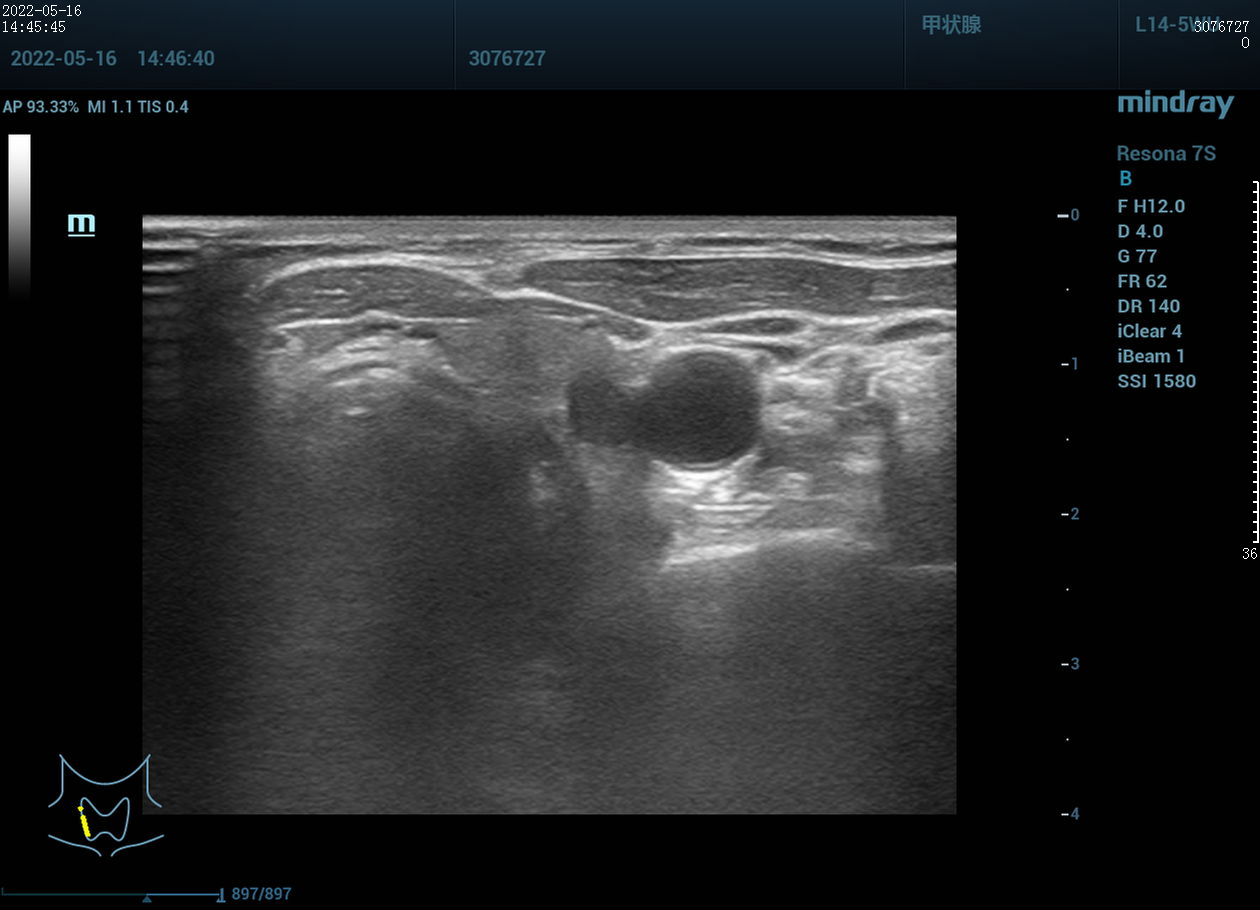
Thyroid ultrasound examination, with neck views.
Image 1: B-mode.
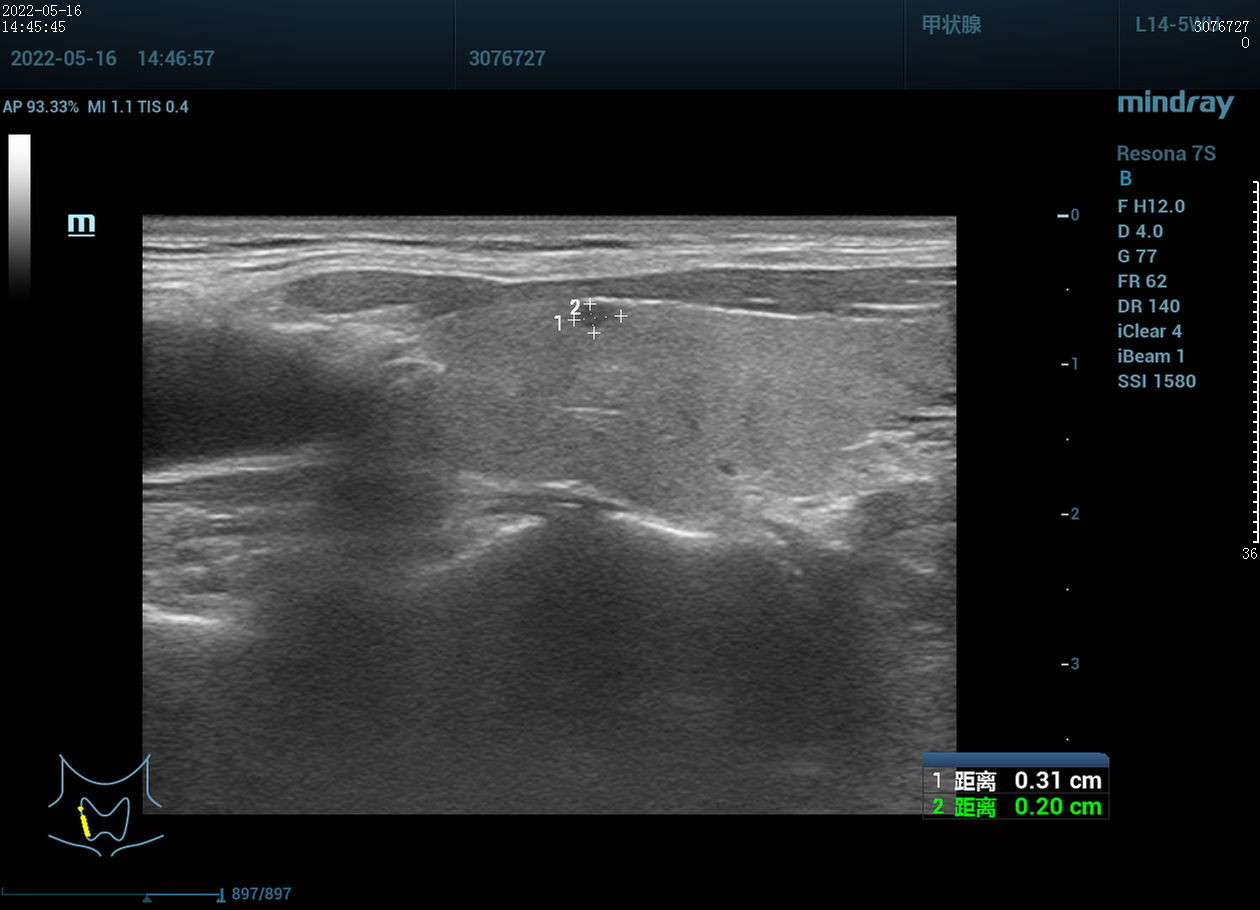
Image 2: B-mode, longitudinal, with calipers.
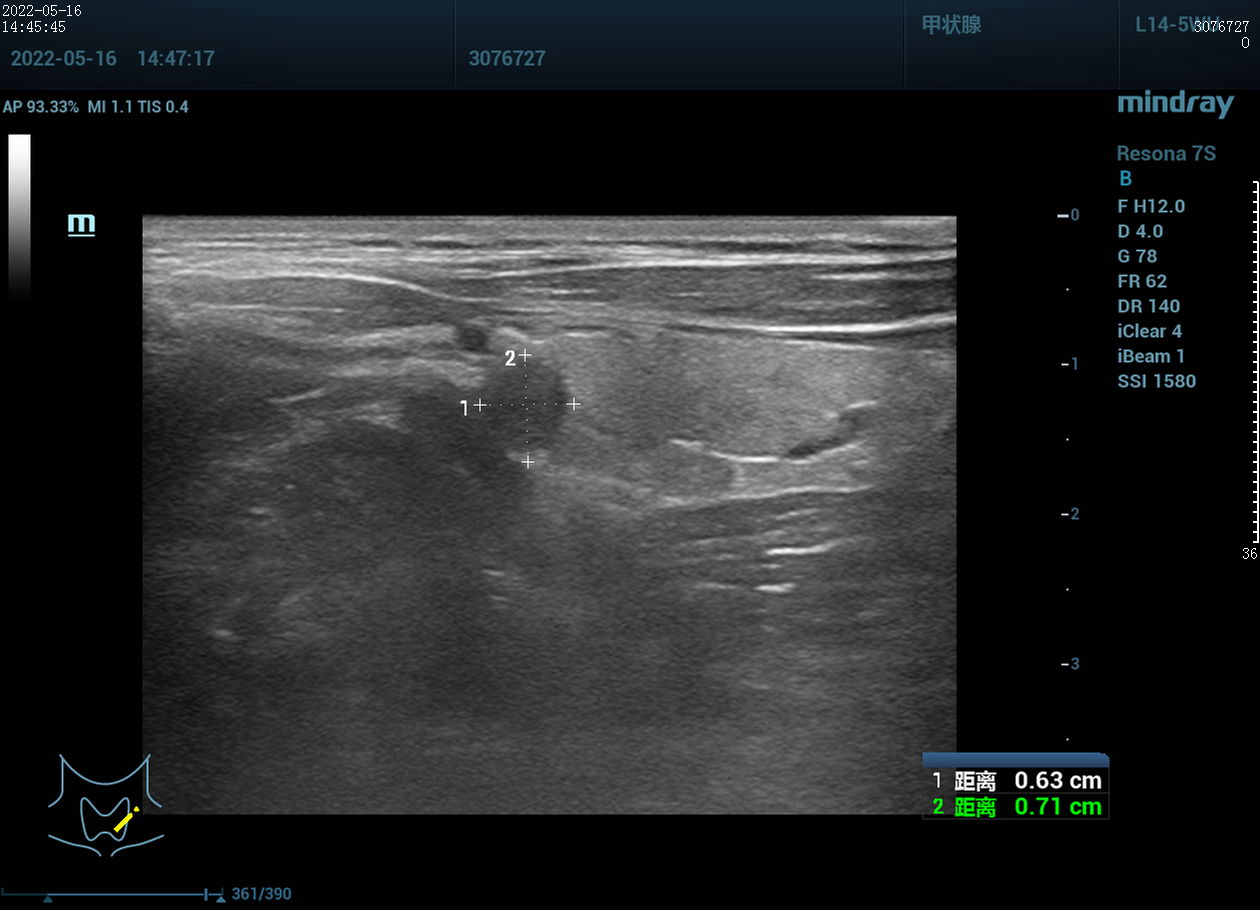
Image 3: B-mode, with calipers.
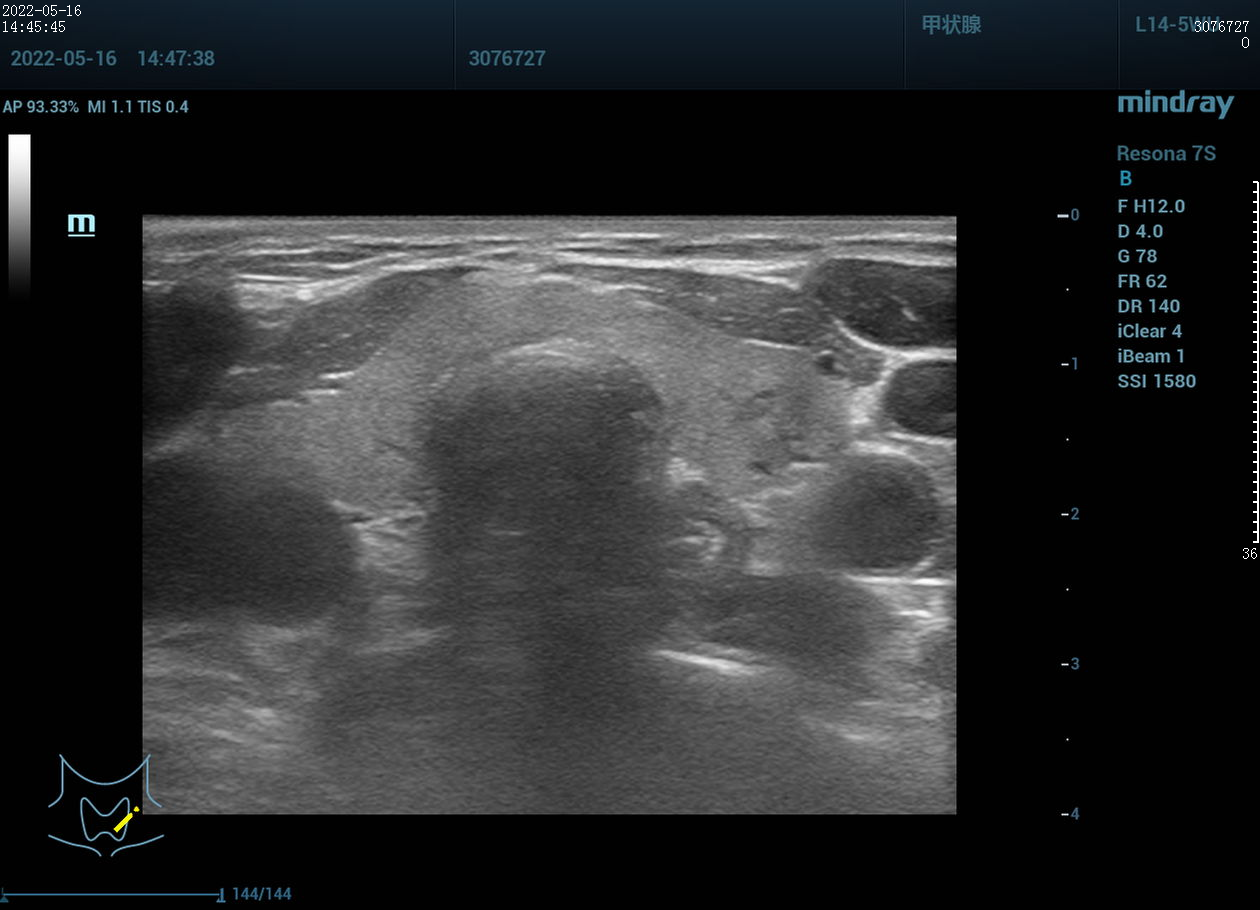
Image 4: B-mode.
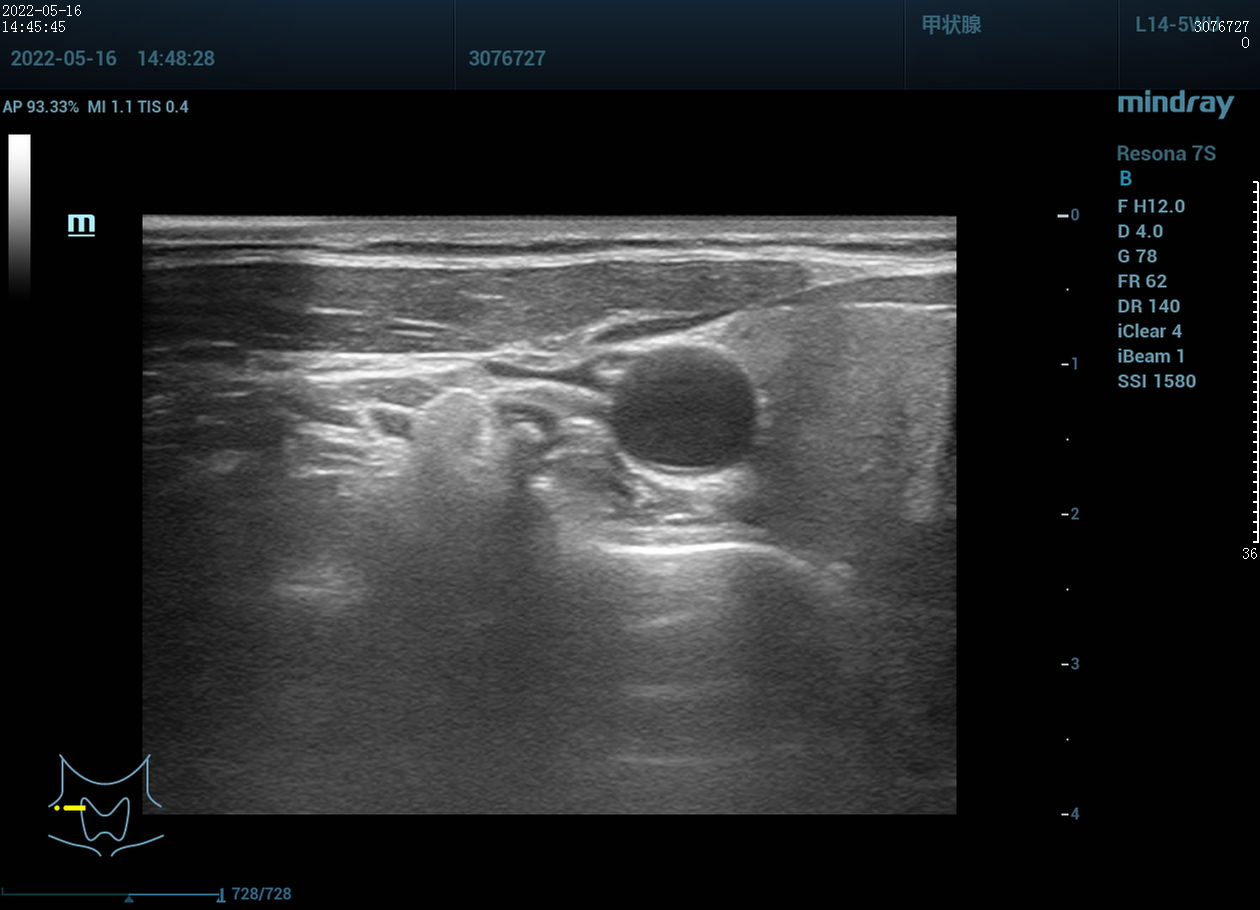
Image 5: B-mode.
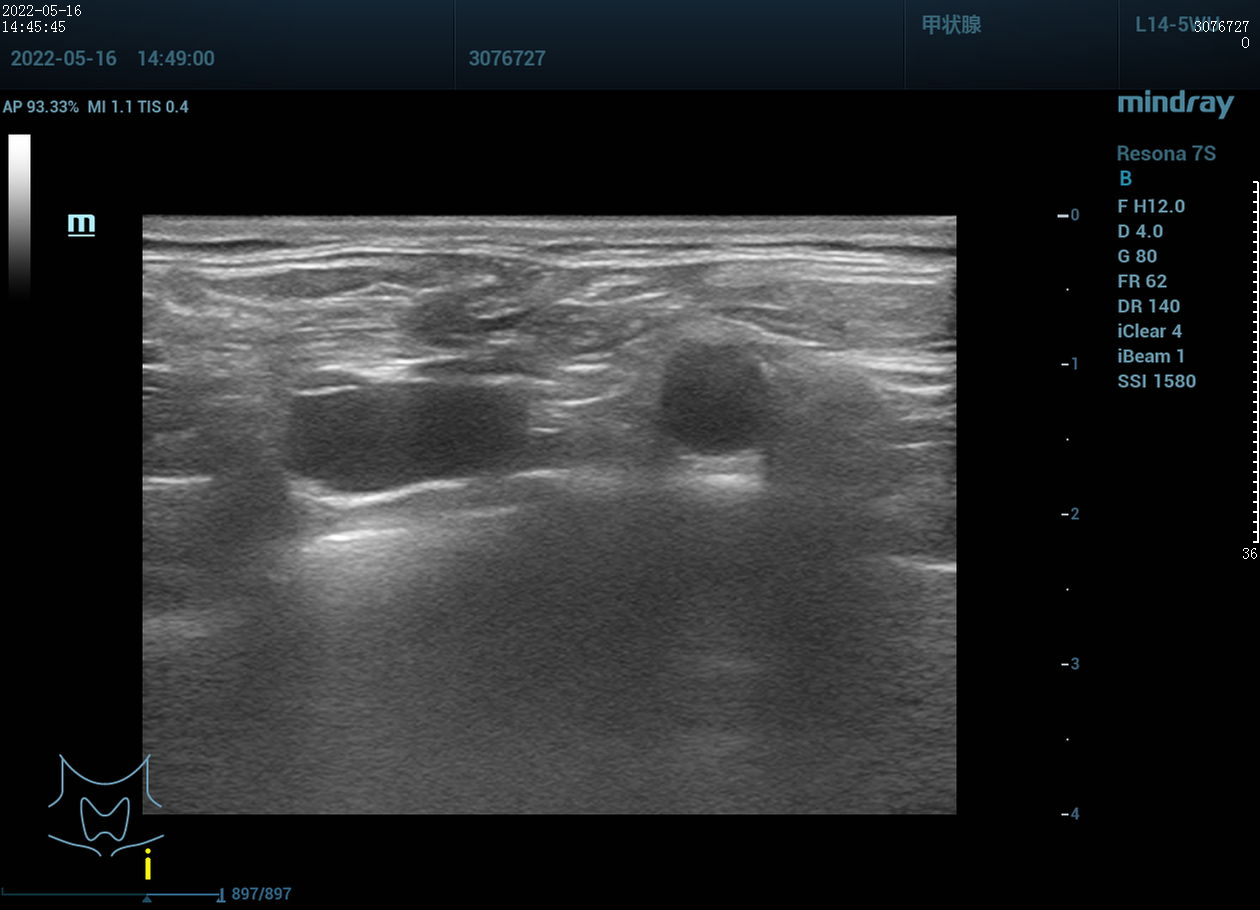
Image 6: B-mode.
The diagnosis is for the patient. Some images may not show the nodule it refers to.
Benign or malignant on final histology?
Pathology after thyroid surgery: malignant.